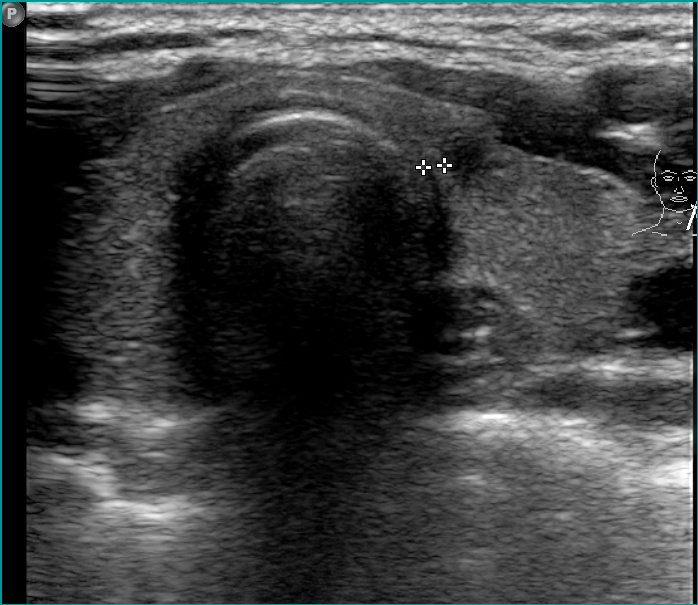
Neck ultrasound for thyroid disease.
Image 1: Grey-scale, with calipers.
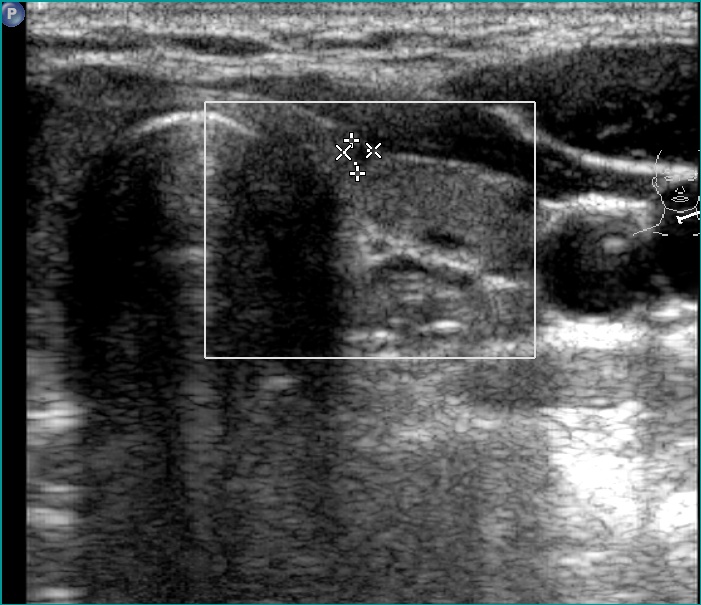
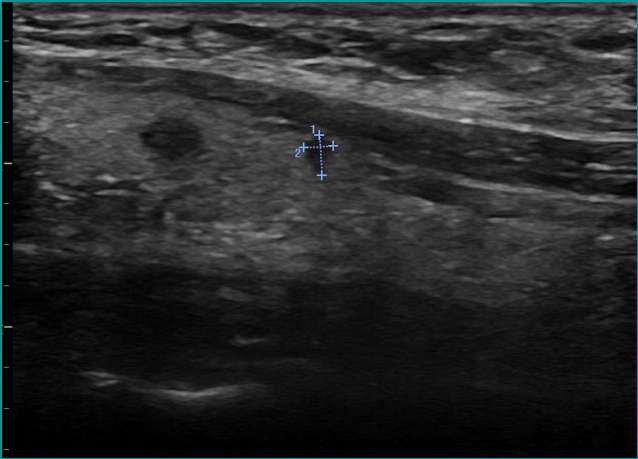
Image 3: Grey-scale, longitudinal, with calipers.
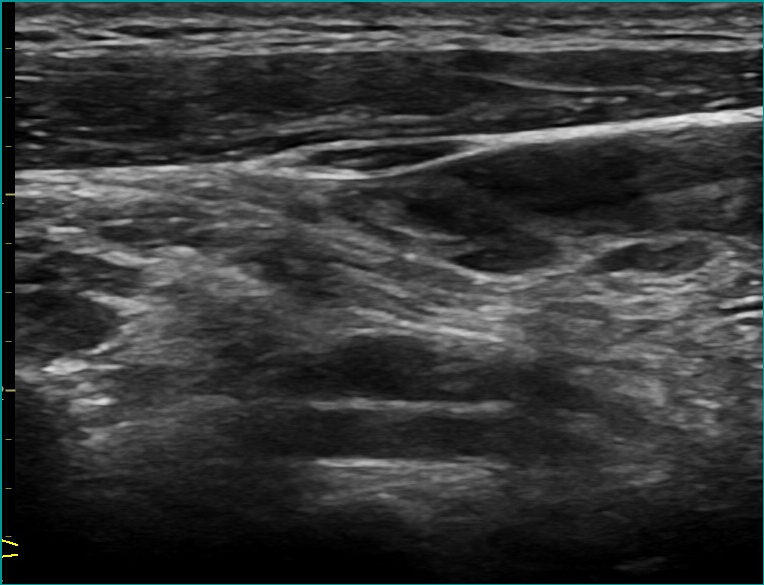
Image 4: Grey-scale.
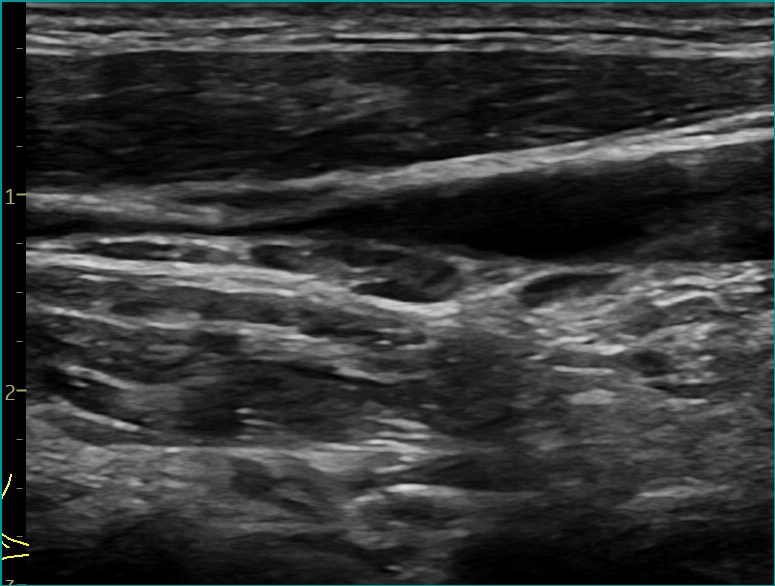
Image 5: Grey-scale.
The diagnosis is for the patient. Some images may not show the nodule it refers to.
The patient had thyroid surgery, and histology showed a malignant tumour.